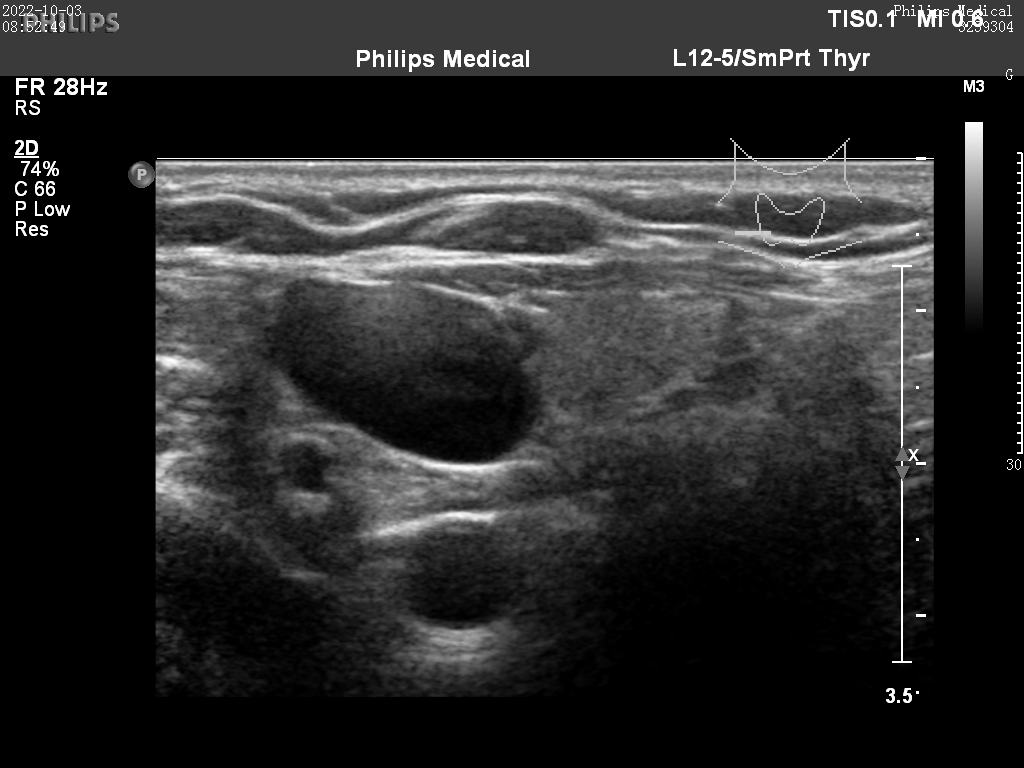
Thyroid ultrasound examination, with neck views.
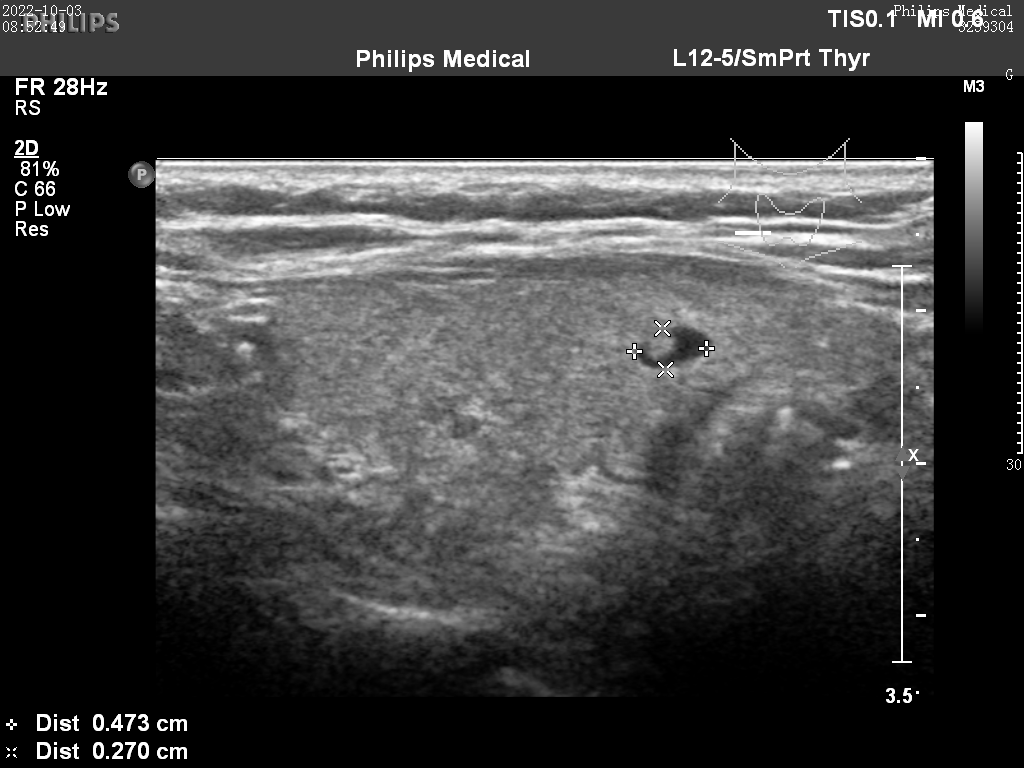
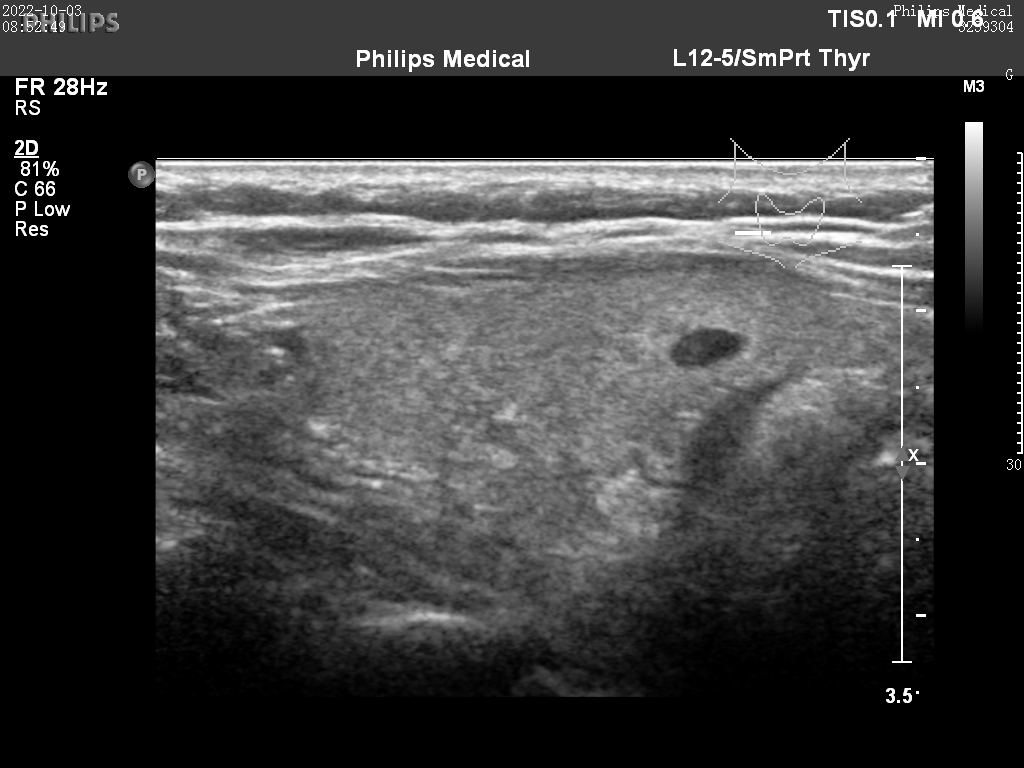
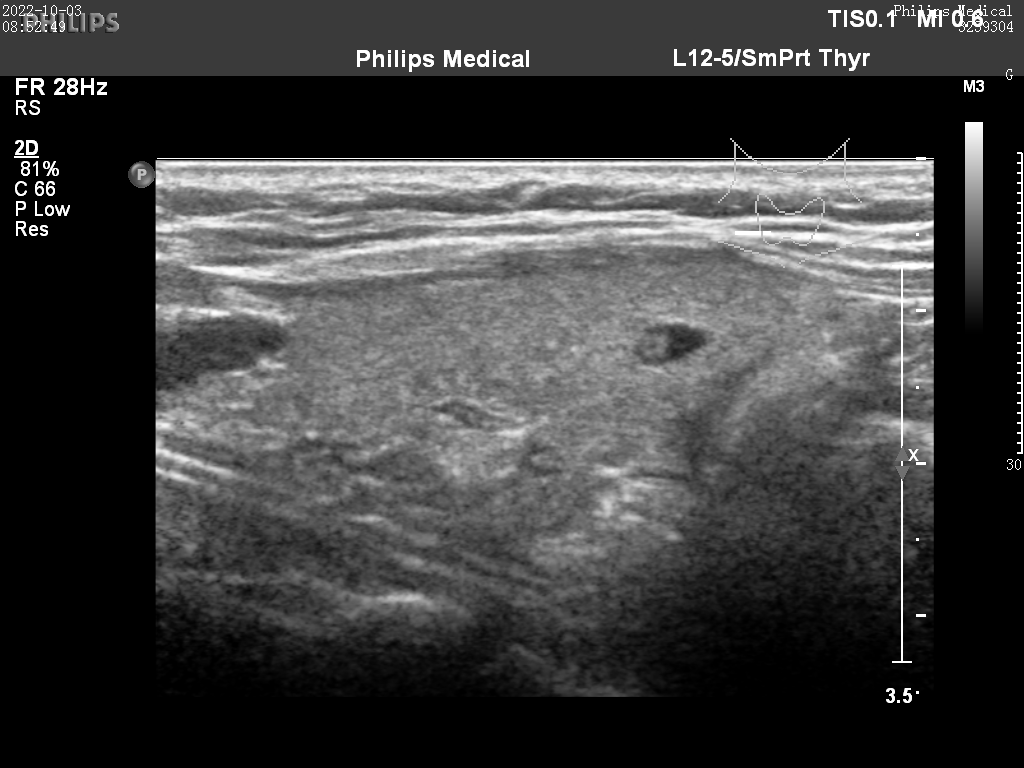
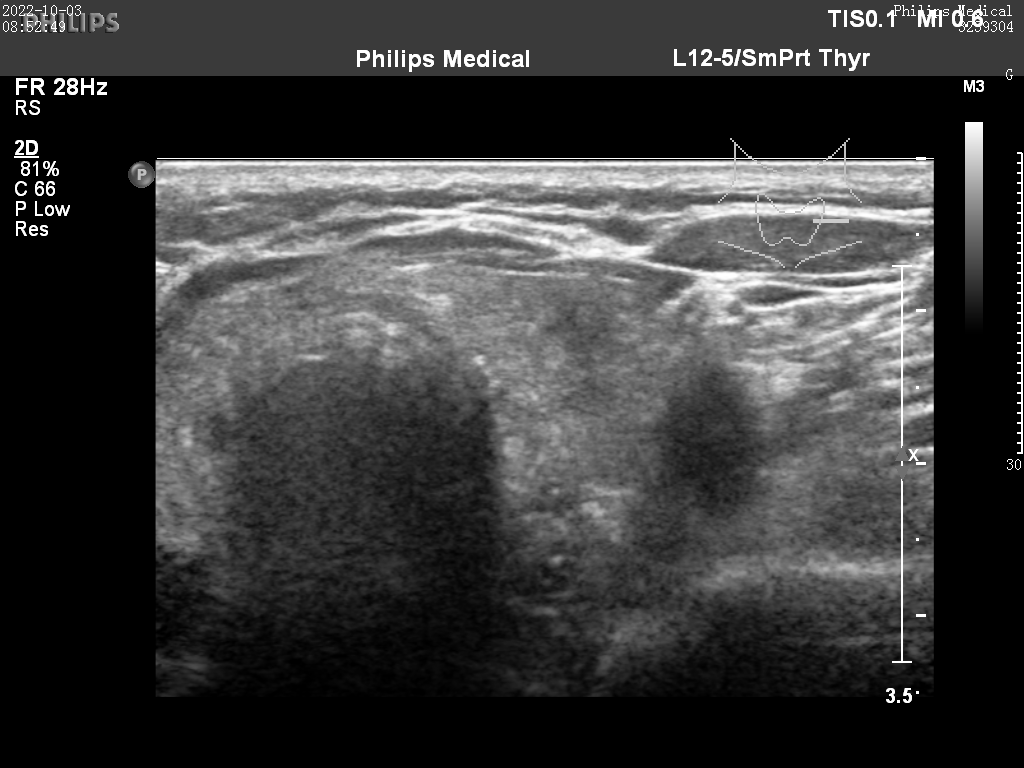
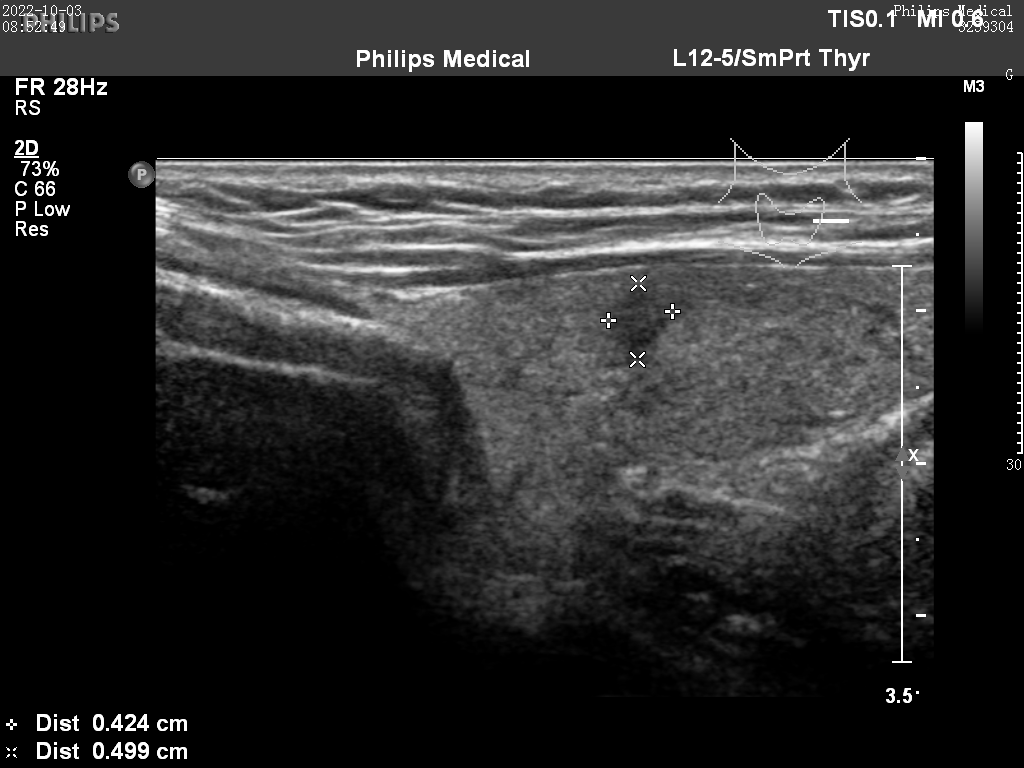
Grey-scale: all images. Longitudinal: images 3 and 4. Calipers on images 2 and 6.
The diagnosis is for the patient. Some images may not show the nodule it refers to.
The patient had thyroid surgery, and histology showed a malignant tumour.